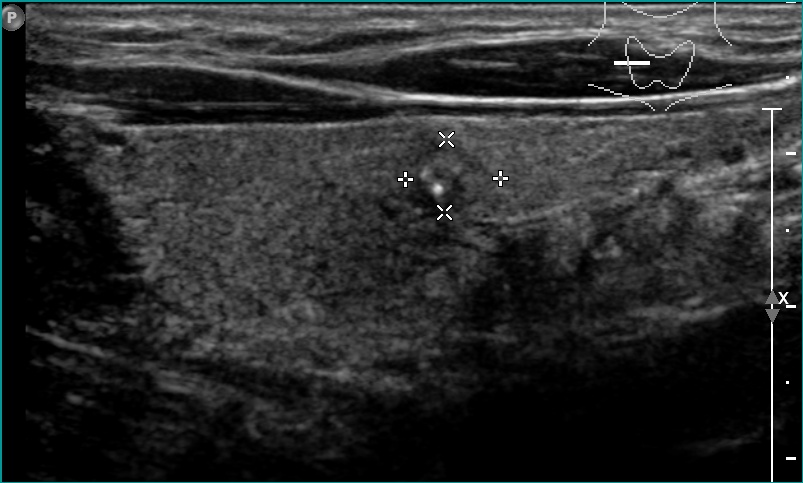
Neck ultrasound for thyroid disease.
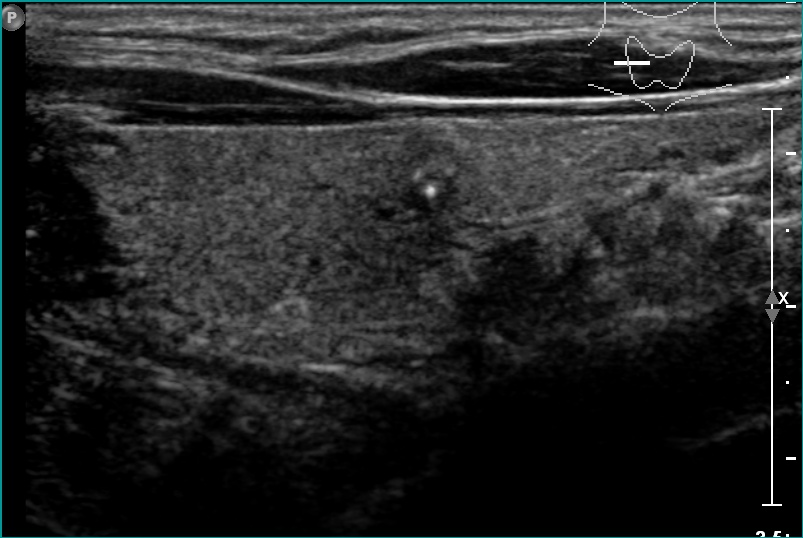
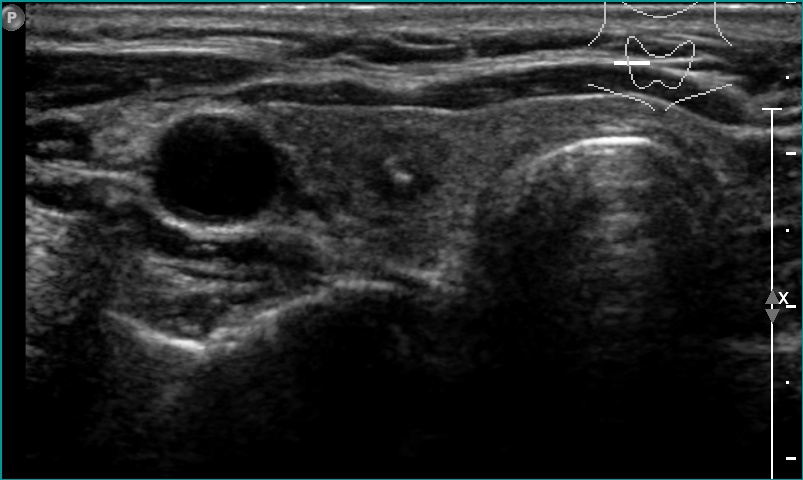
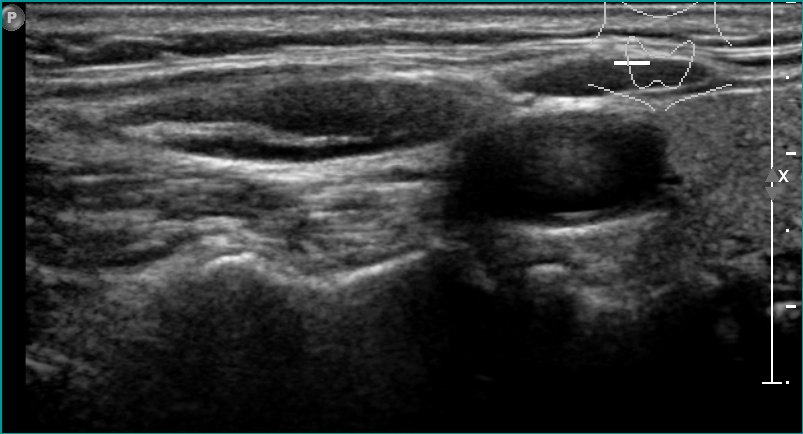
B-mode: all images. Transverse: image 3. Calipers on image 1.
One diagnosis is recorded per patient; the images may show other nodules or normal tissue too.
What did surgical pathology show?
Final histological diagnosis after thyroidectomy: benign.